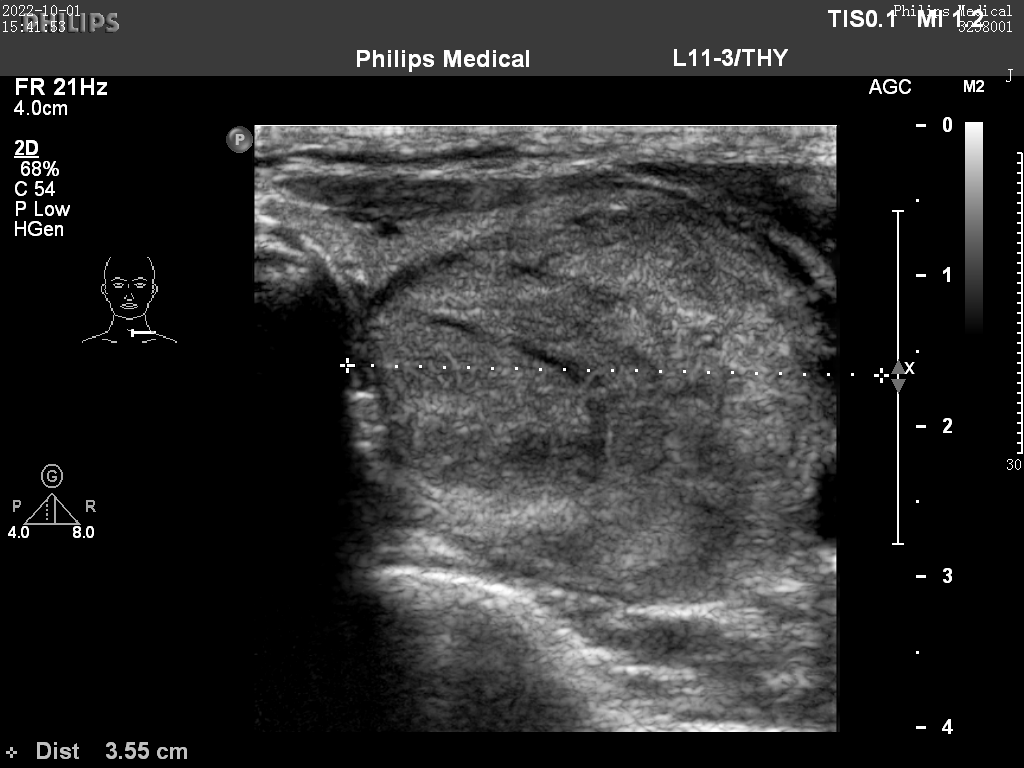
Neck ultrasound for thyroid disease.
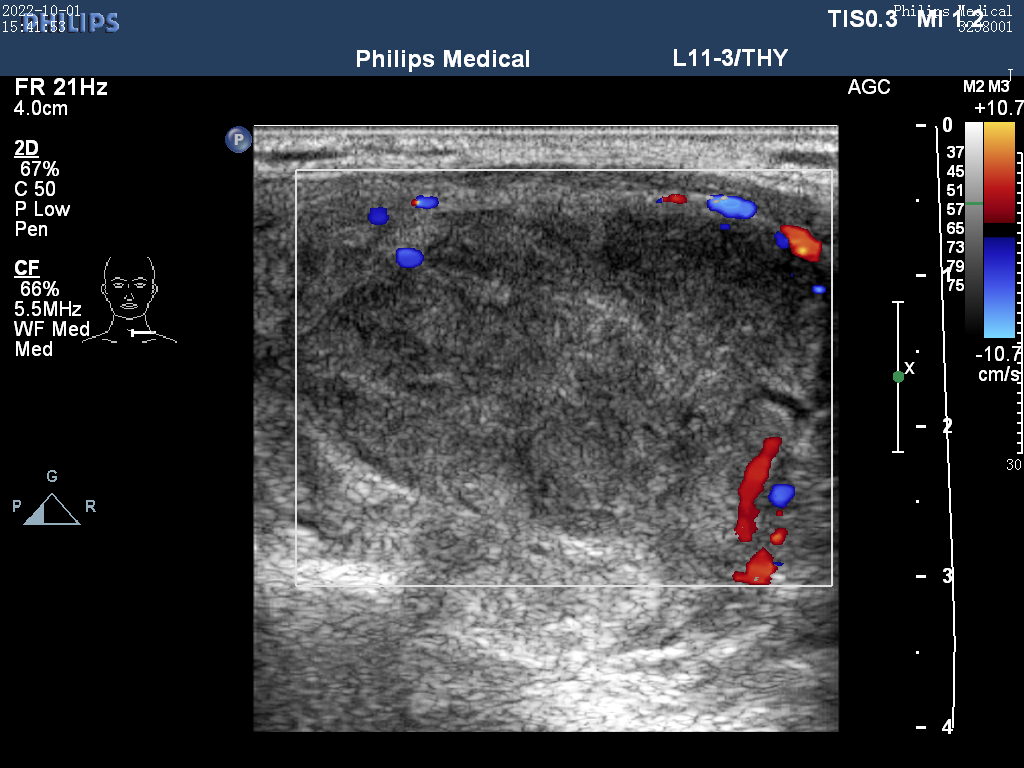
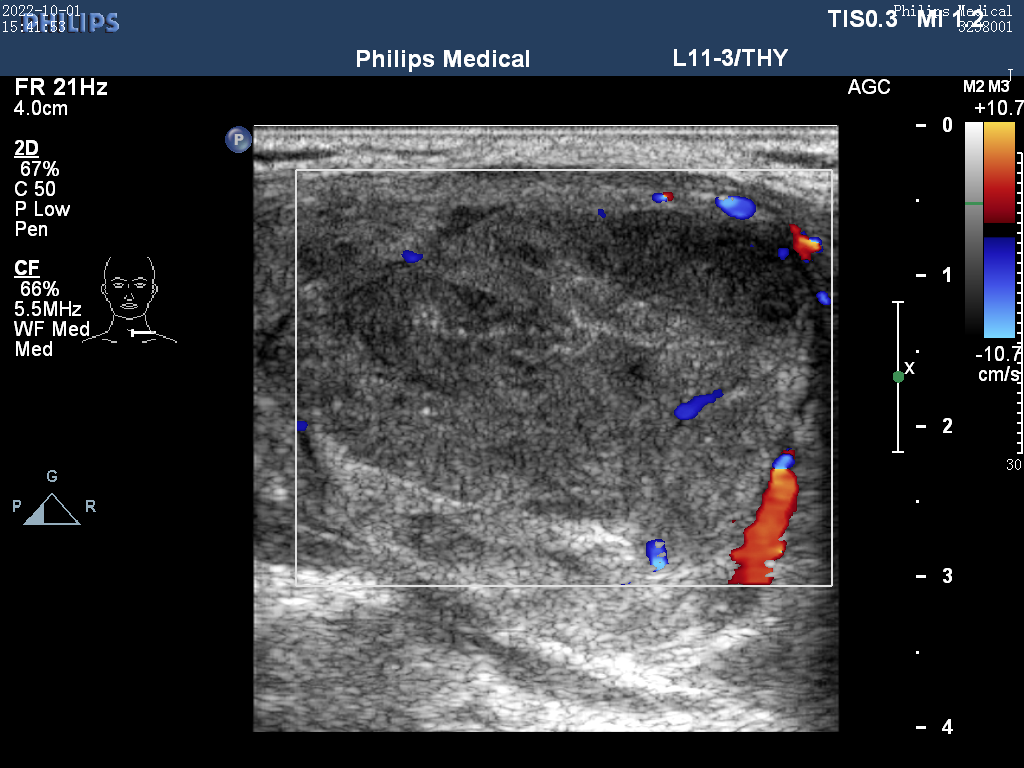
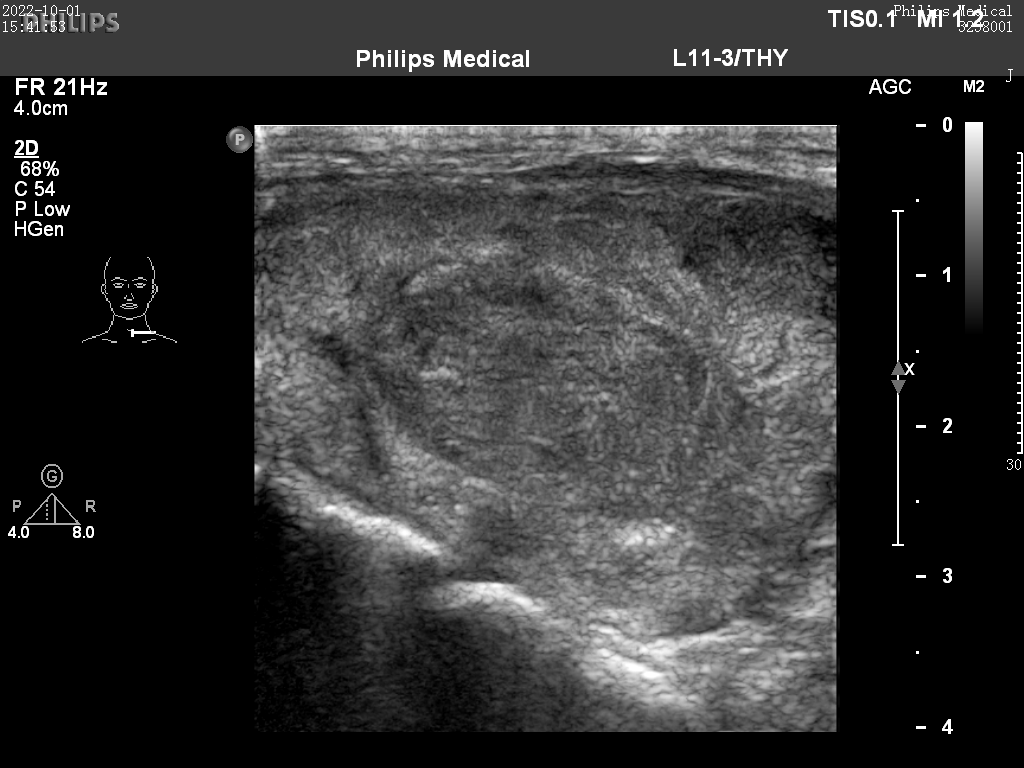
B-mode: images 1 and 4. Colour flow Doppler: images 2 and 3. Calipers are placed on image 1.
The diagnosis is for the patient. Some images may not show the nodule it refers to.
Final histological diagnosis after thyroidectomy: benign.